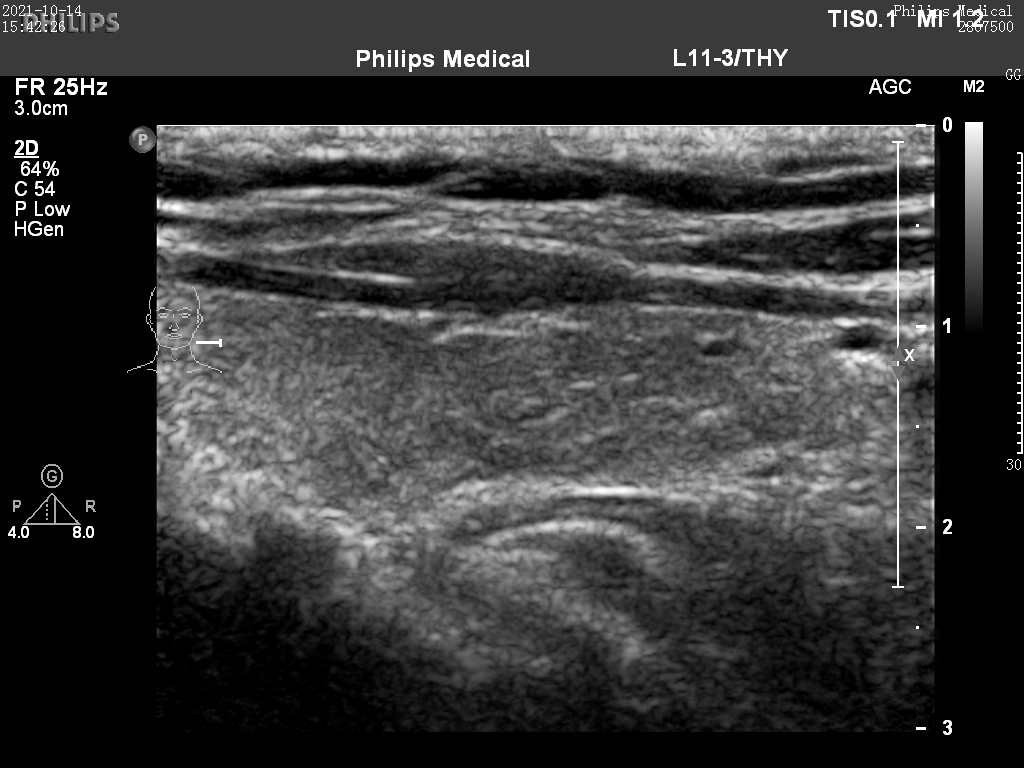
Neck ultrasound for thyroid disease.
Image 1: B-mode.
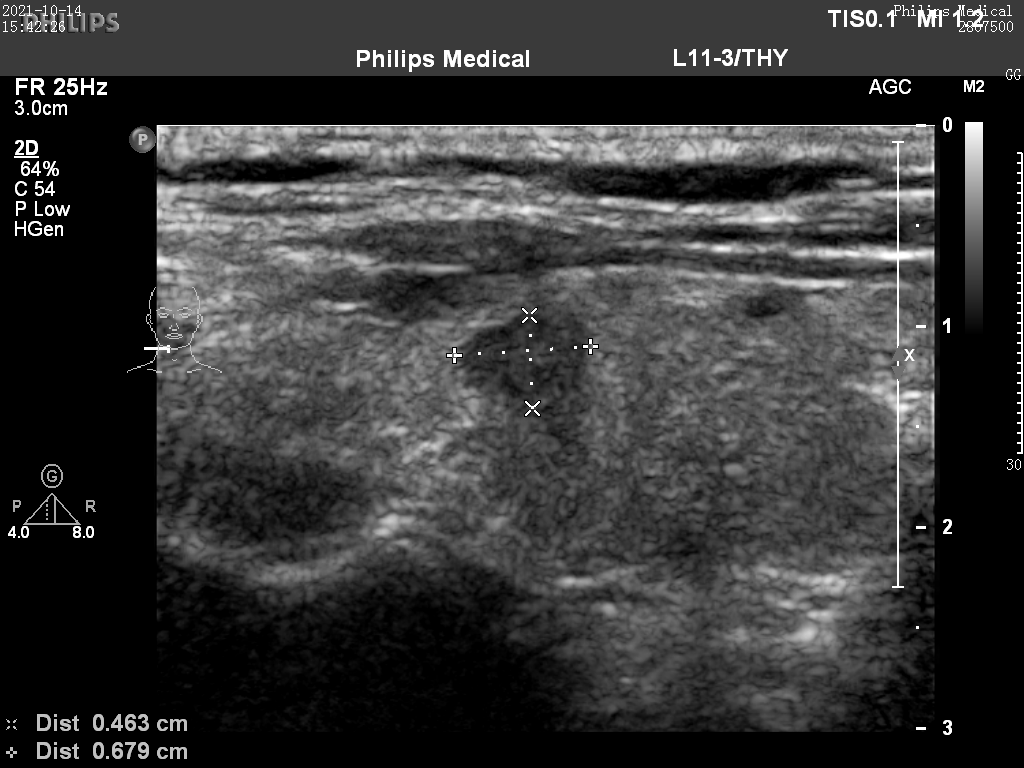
Image 2: B-mode, with calipers.
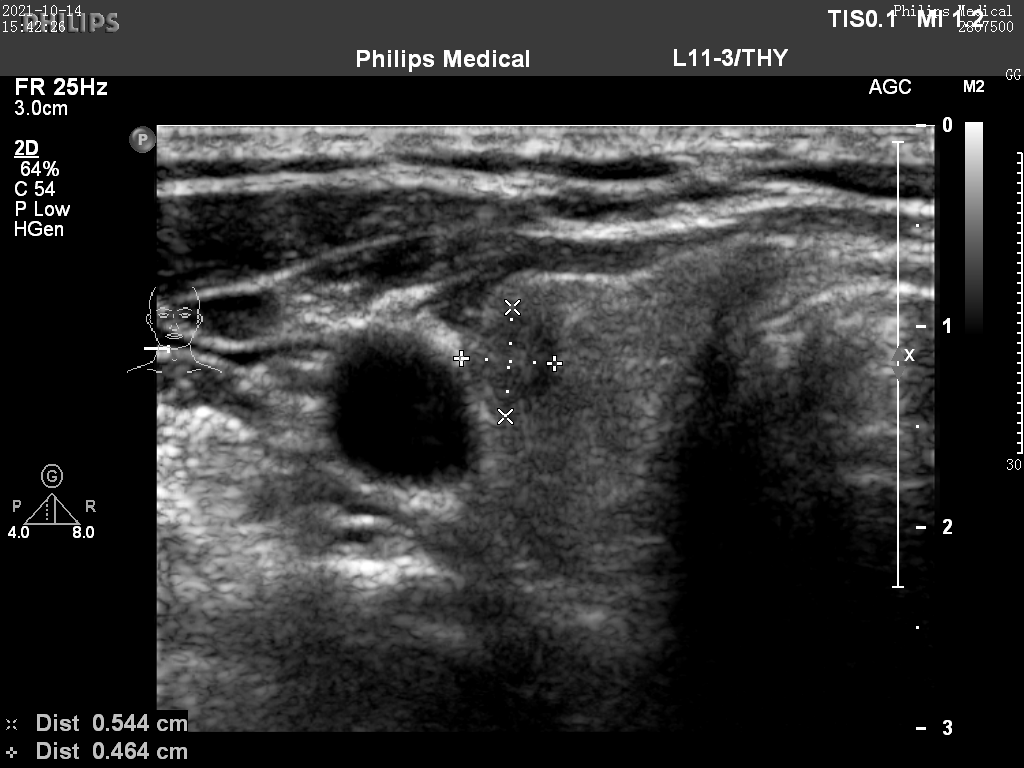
Image 3: B-mode, with calipers.
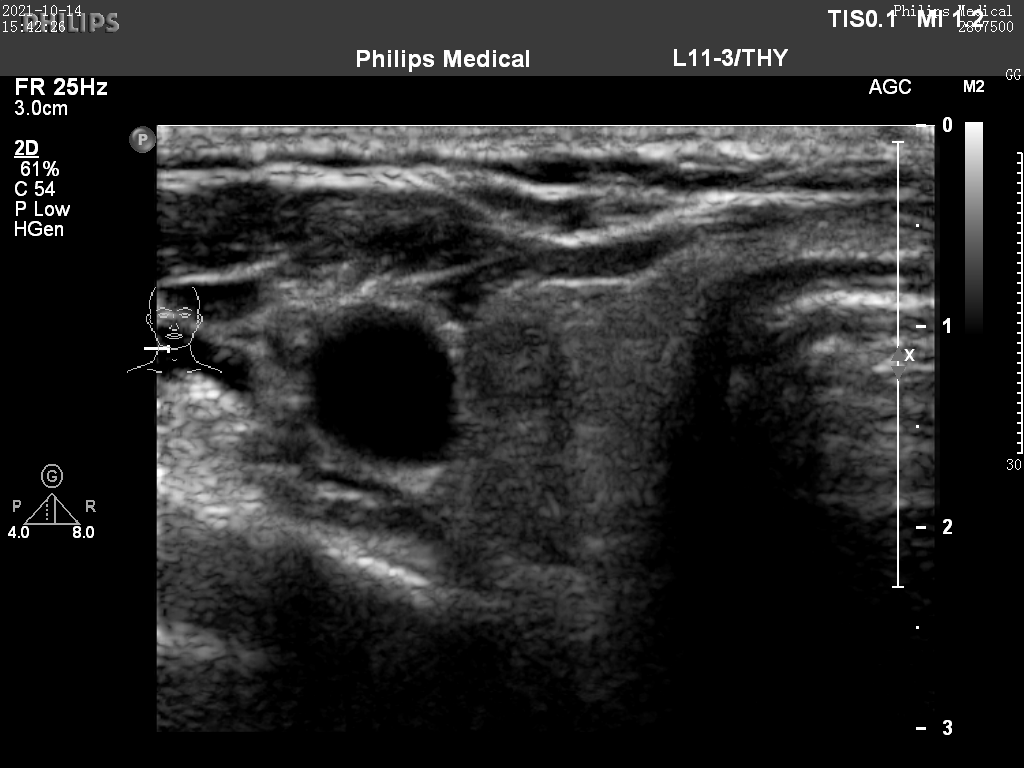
Image 4: B-mode, transverse.
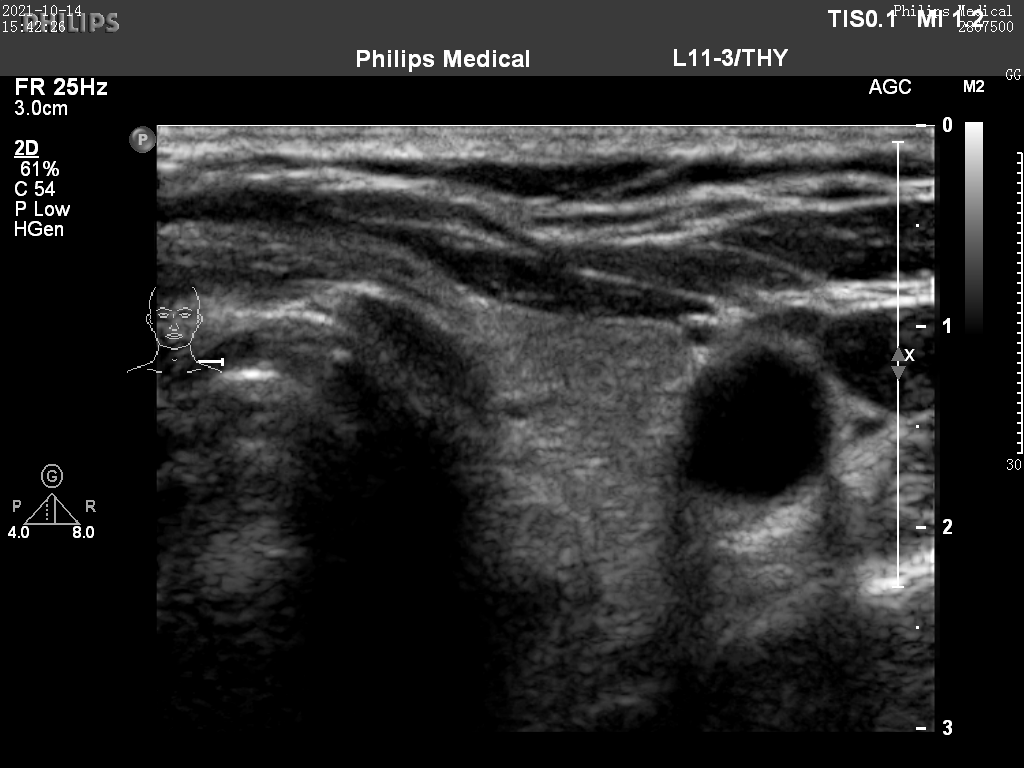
Image 5: B-mode, transverse.
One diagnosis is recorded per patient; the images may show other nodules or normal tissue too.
Pathology after thyroid surgery: malignant.